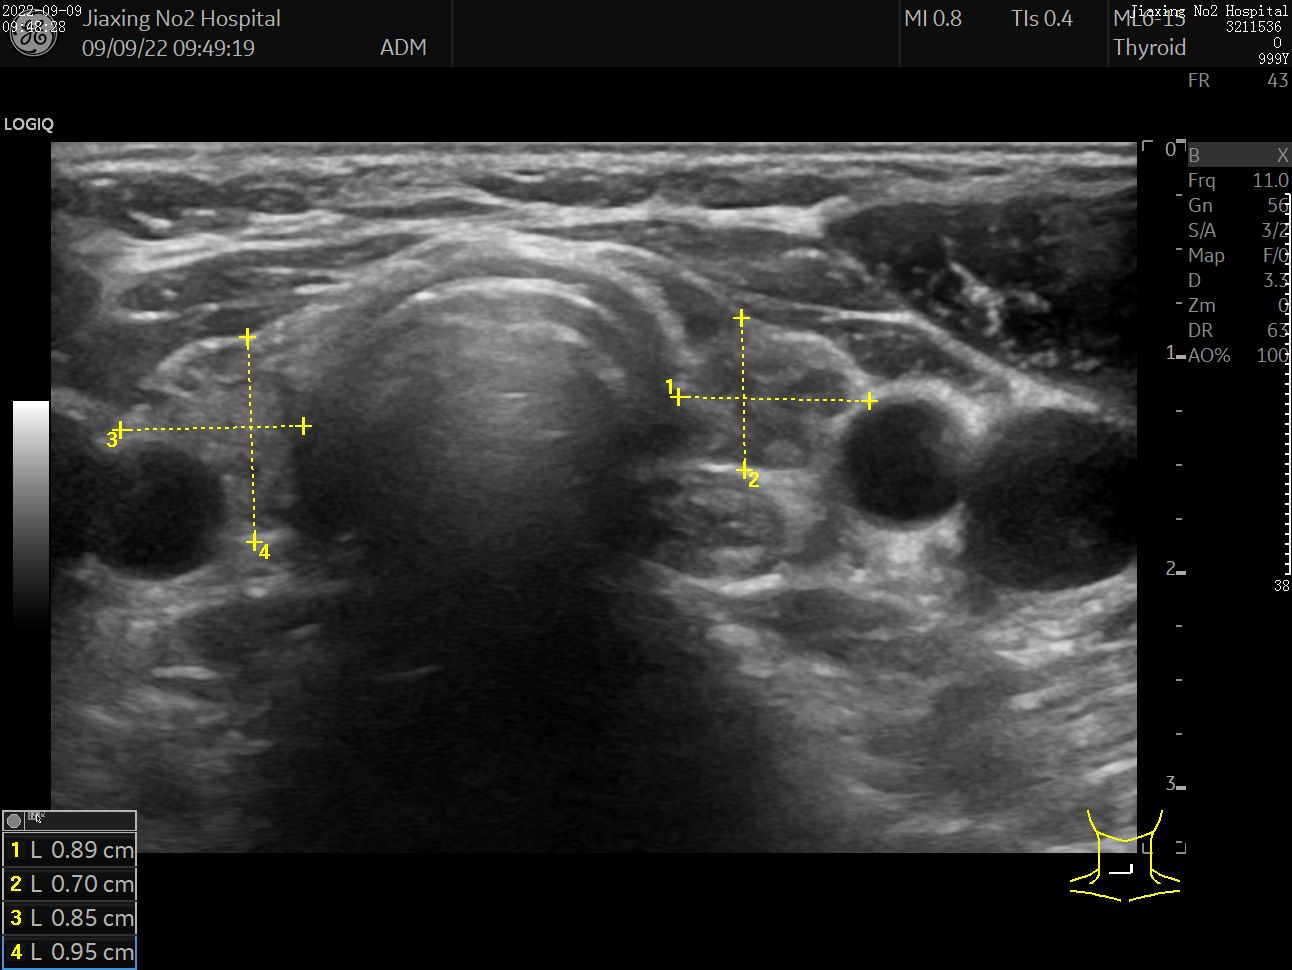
Thyroid and neck sonography.
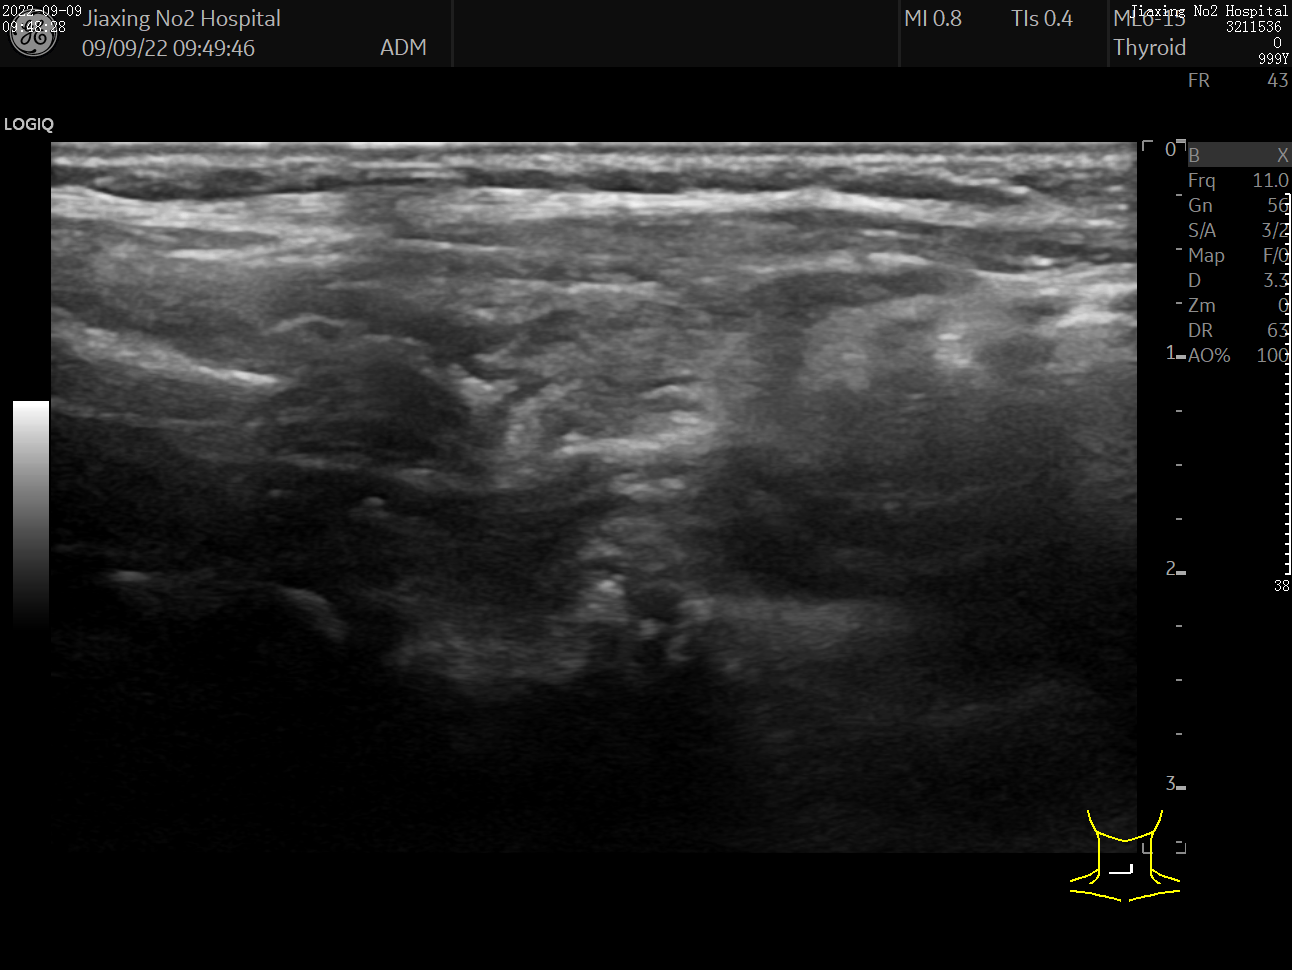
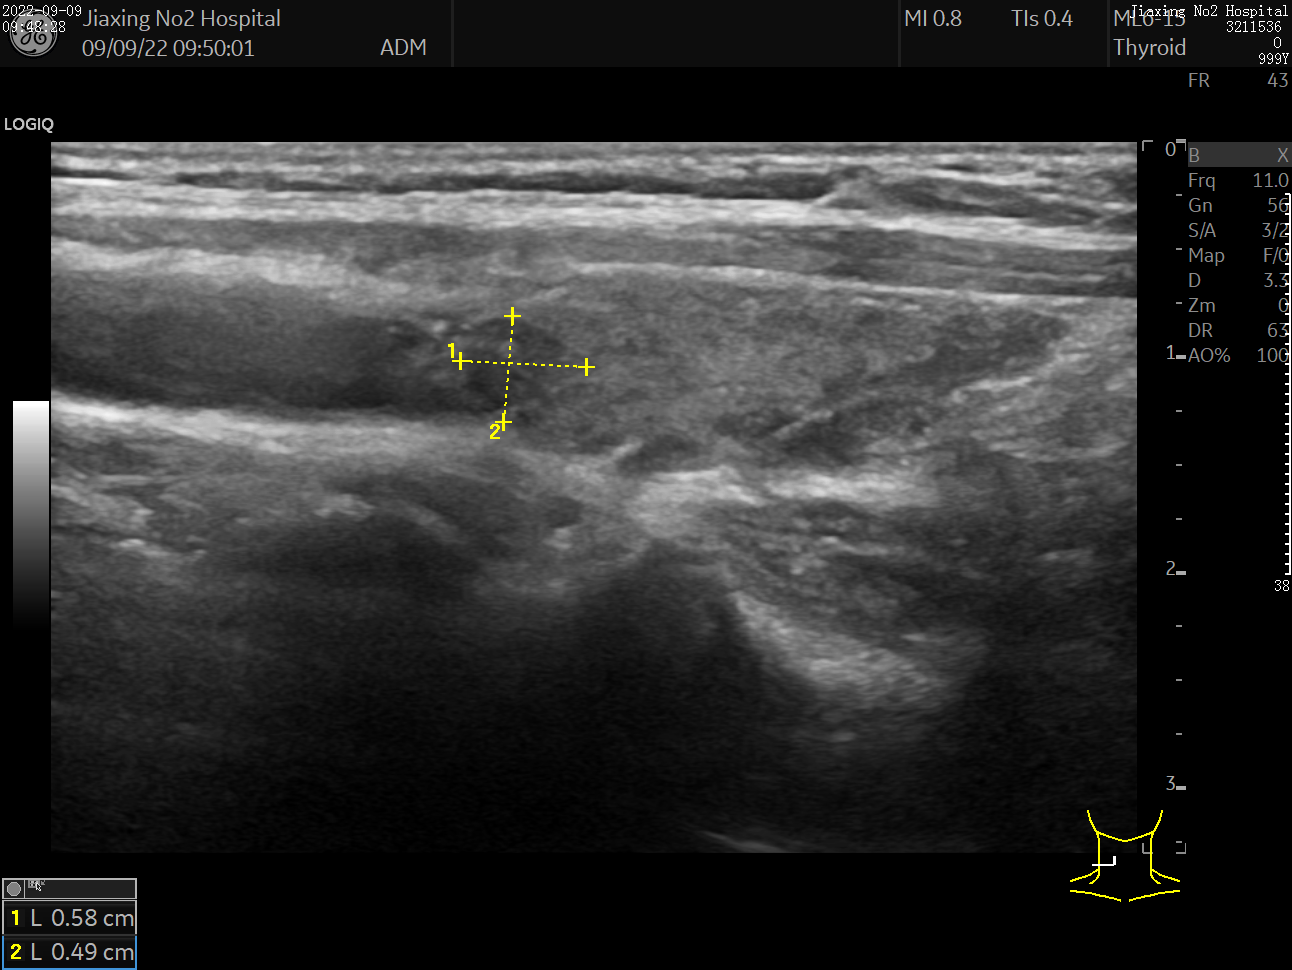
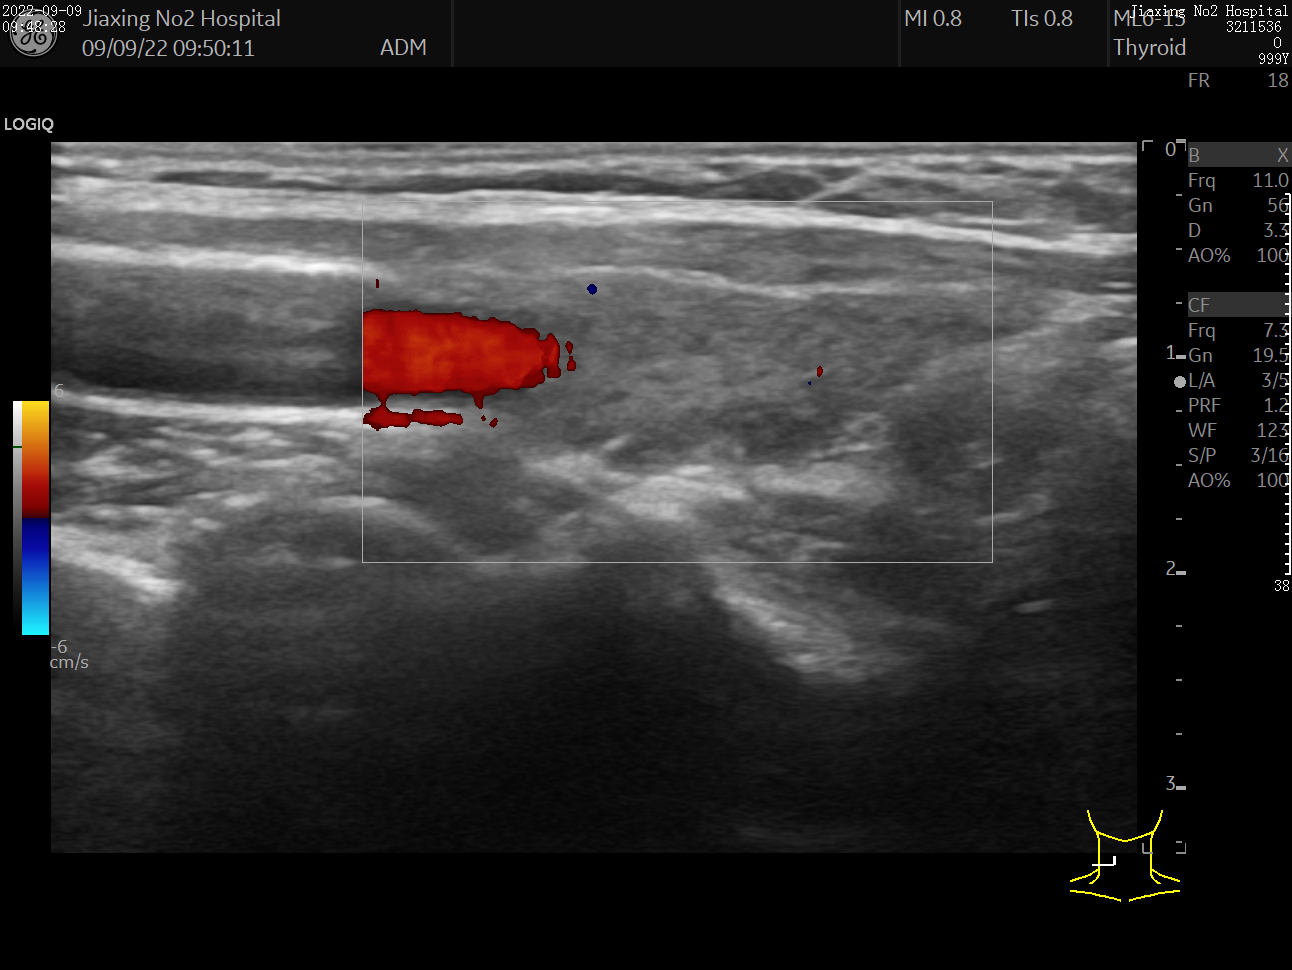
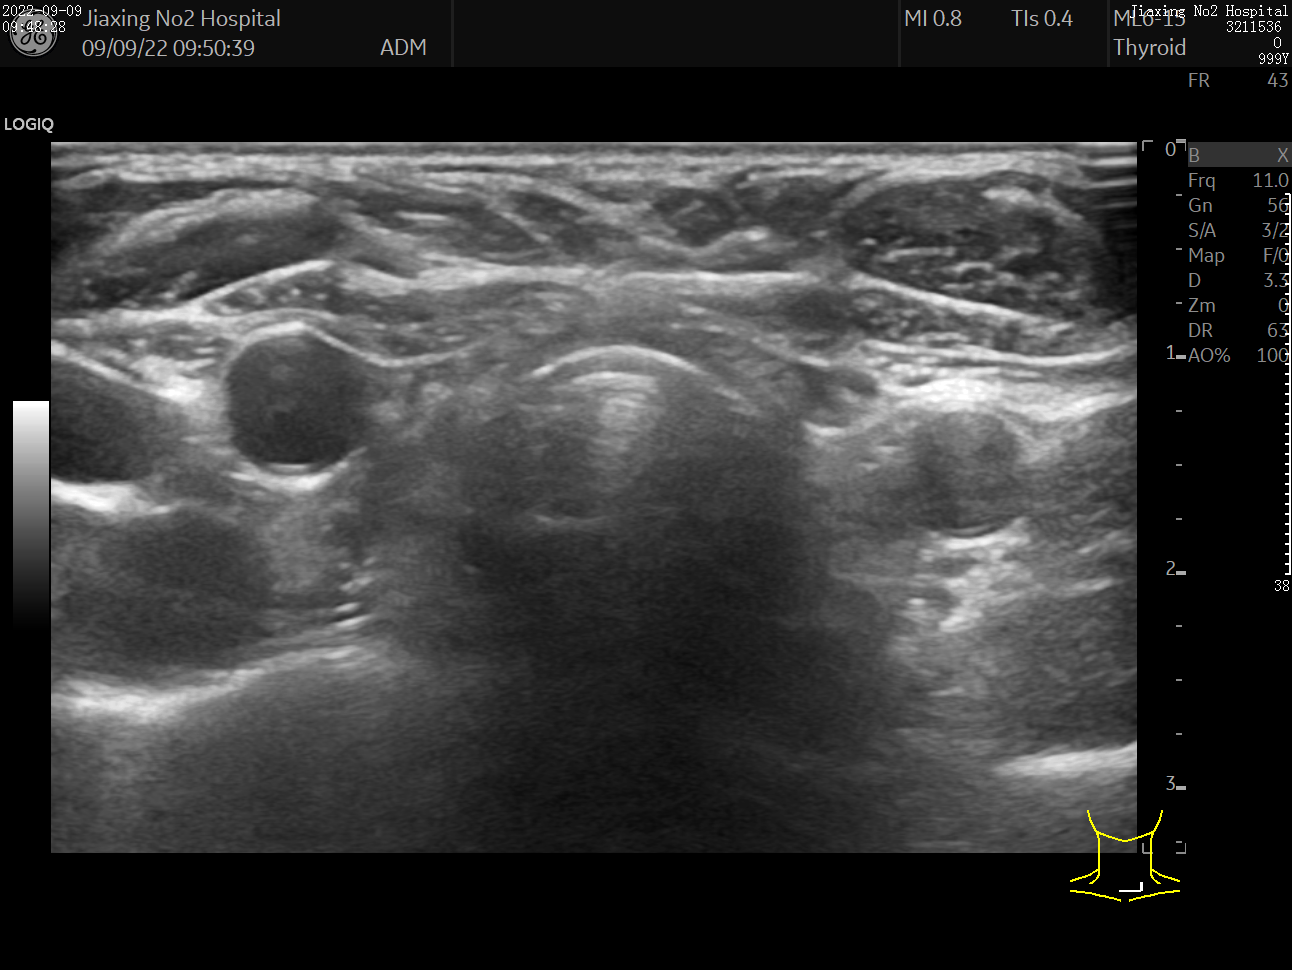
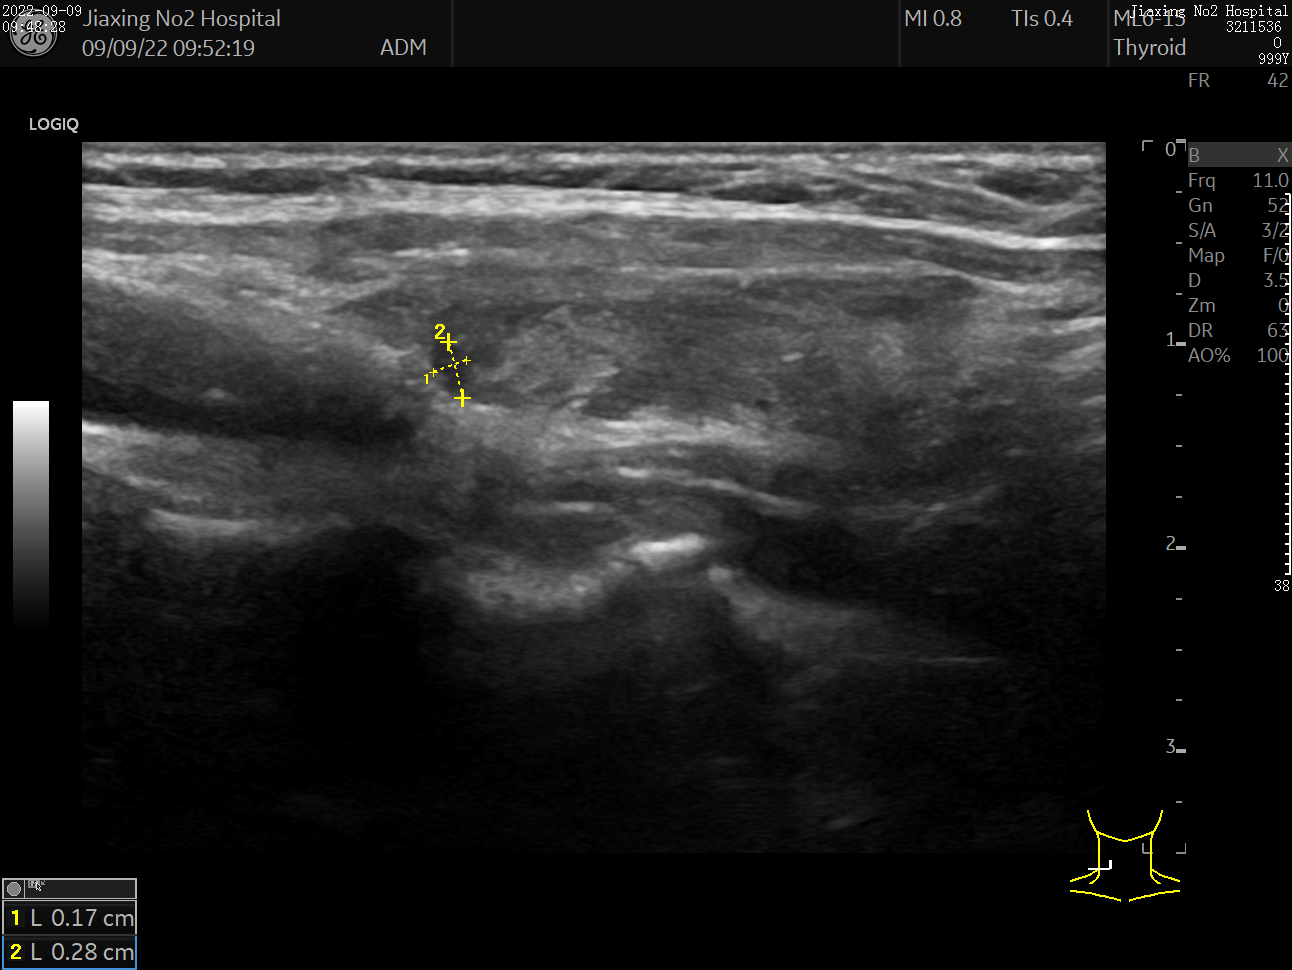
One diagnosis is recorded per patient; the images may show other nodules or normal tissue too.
{"images": [{"image": 1, "mode": "B-mode", "plane": "transverse", "calipers": true}, {"image": 2, "mode": "B-mode", "plane": null, "calipers": false}, {"image": 3, "mode": "B-mode", "plane": "longitudinal", "calipers": true}, {"image": 4, "mode": "colour Doppler", "plane": "longitudinal", "calipers": false}, {"image": 5, "mode": "B-mode", "plane": "transverse", "calipers": false}, {"image": 6, "mode": "B-mode", "plane": "longitudinal", "calipers": true}], "surgical_pathology": "benign"}